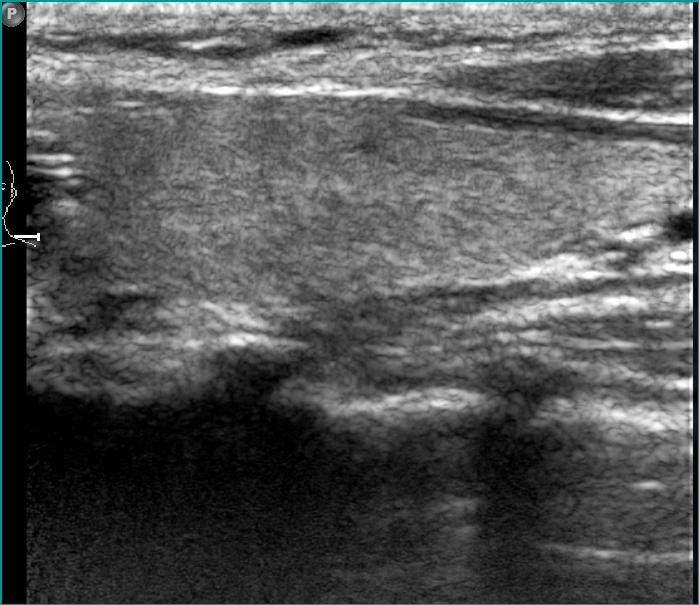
Neck ultrasound for thyroid disease.
Image 1: B-mode, longitudinal.
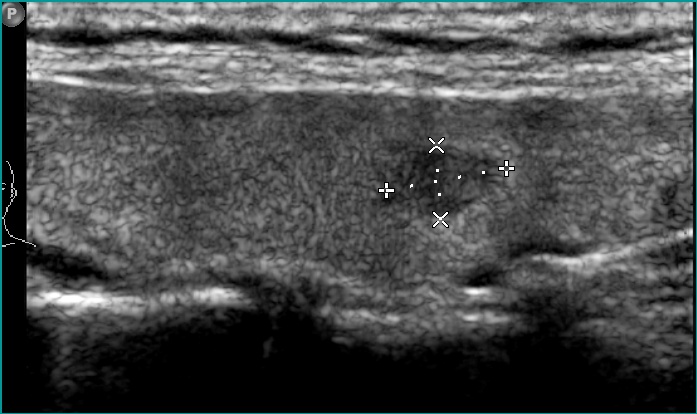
Image 2: B-mode, longitudinal, calipers placed.
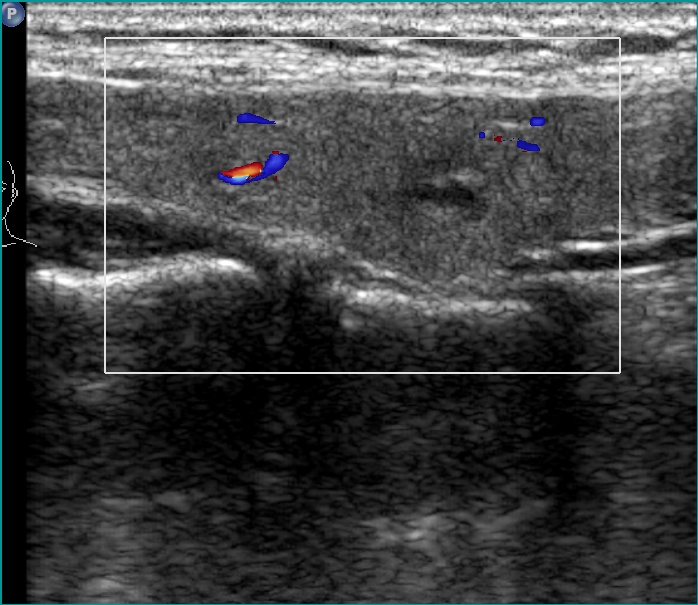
Image 3: Colour flow Doppler, longitudinal.
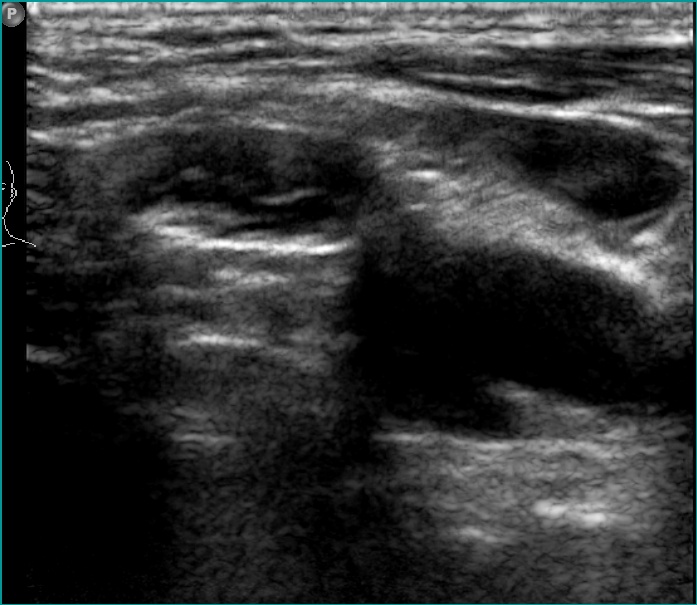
Image 4: B-mode.
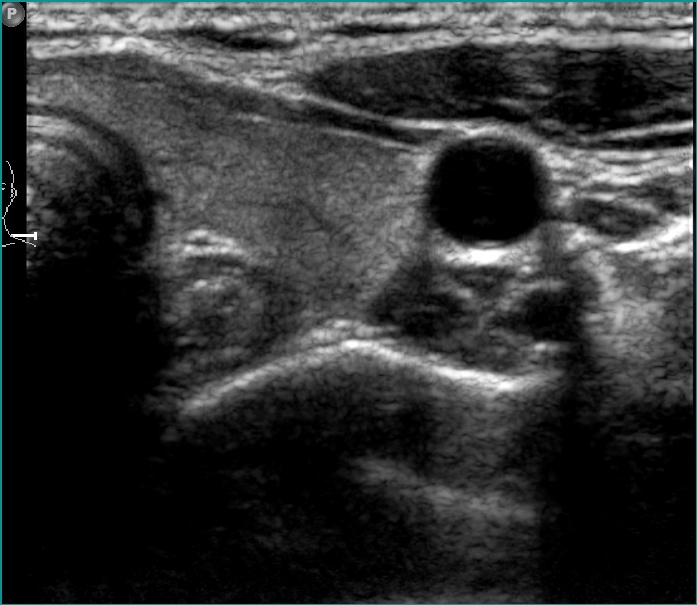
Image 5: B-mode, transverse.
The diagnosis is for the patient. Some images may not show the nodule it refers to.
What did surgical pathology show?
The patient had thyroid surgery, and histology showed a malignant tumour.